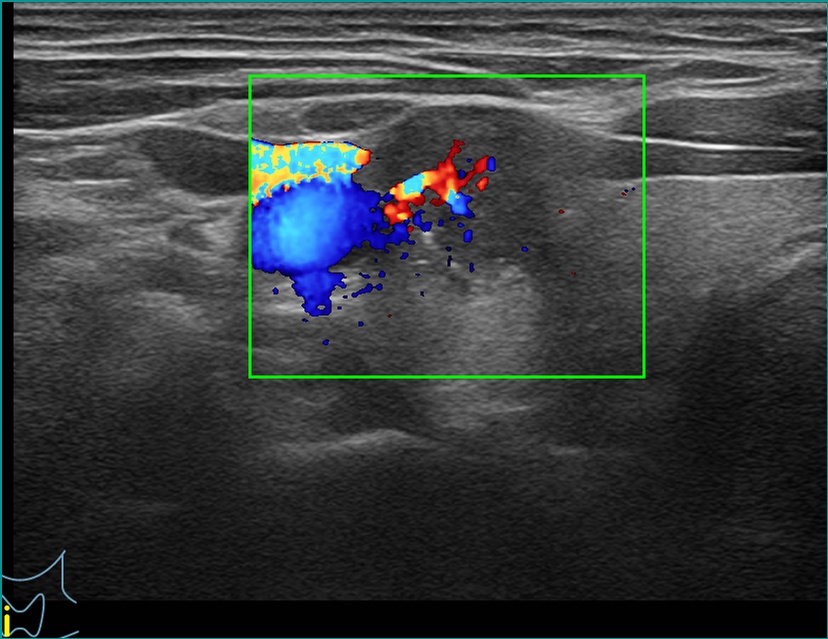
Neck ultrasound for thyroid disease.
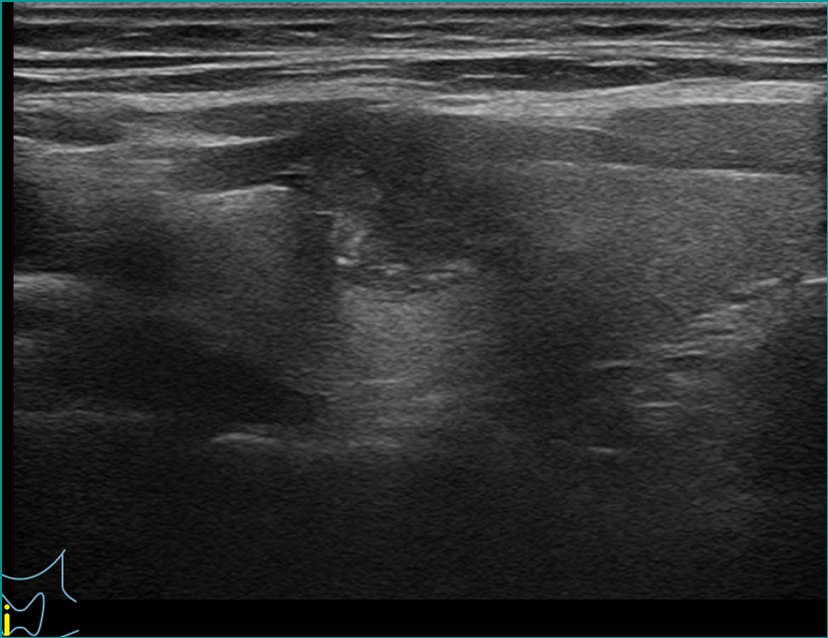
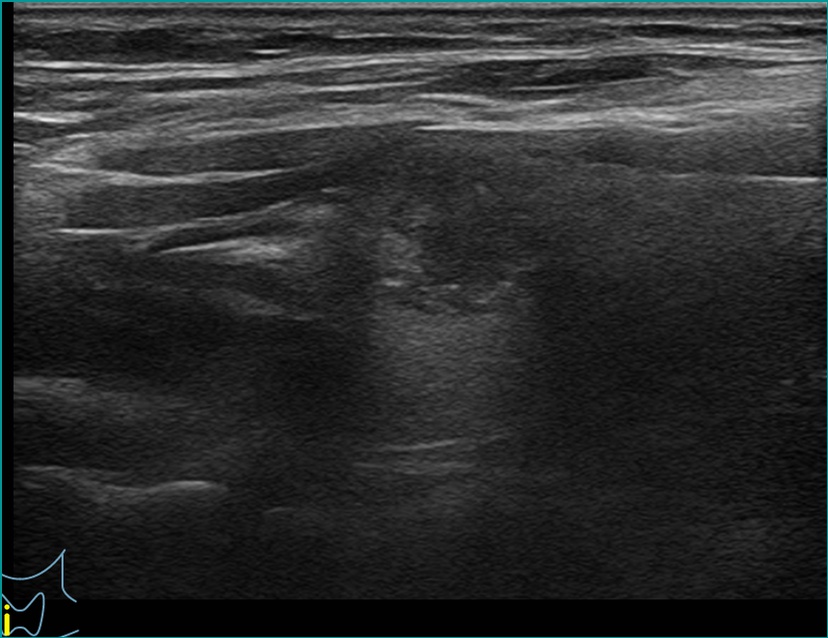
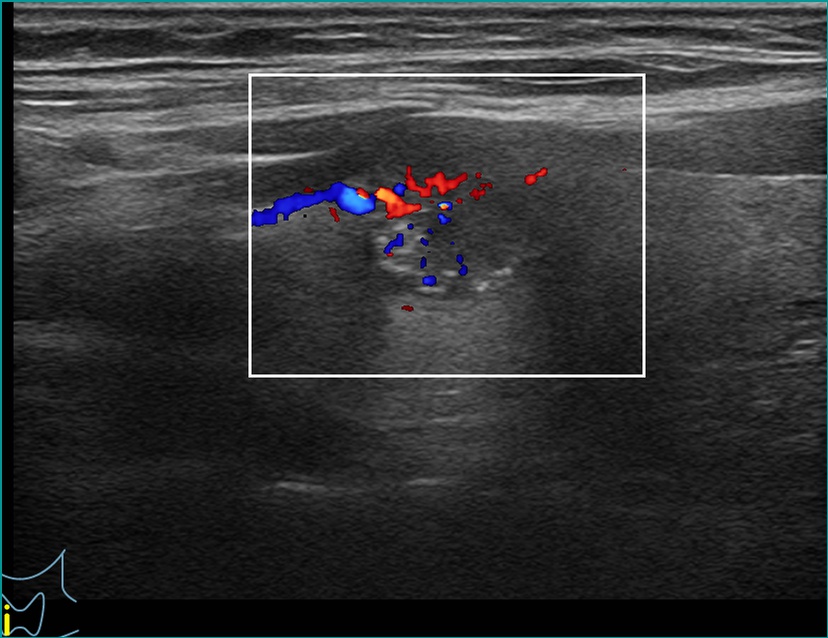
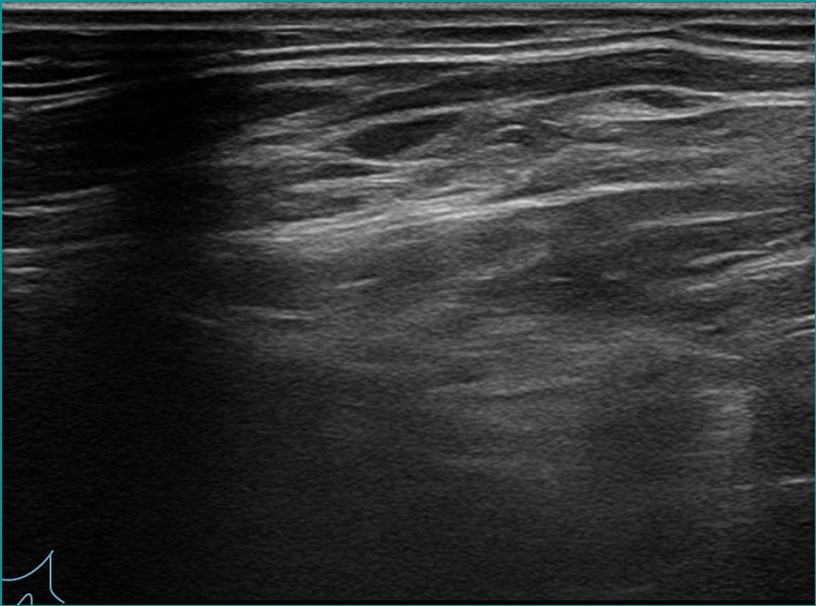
B-mode: images 2, 3 and 5. Colour flow Doppler: images 1 and 4. No calipers are shown.
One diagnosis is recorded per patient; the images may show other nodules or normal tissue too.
The thyroid tissue removed at surgery was malignant on histology.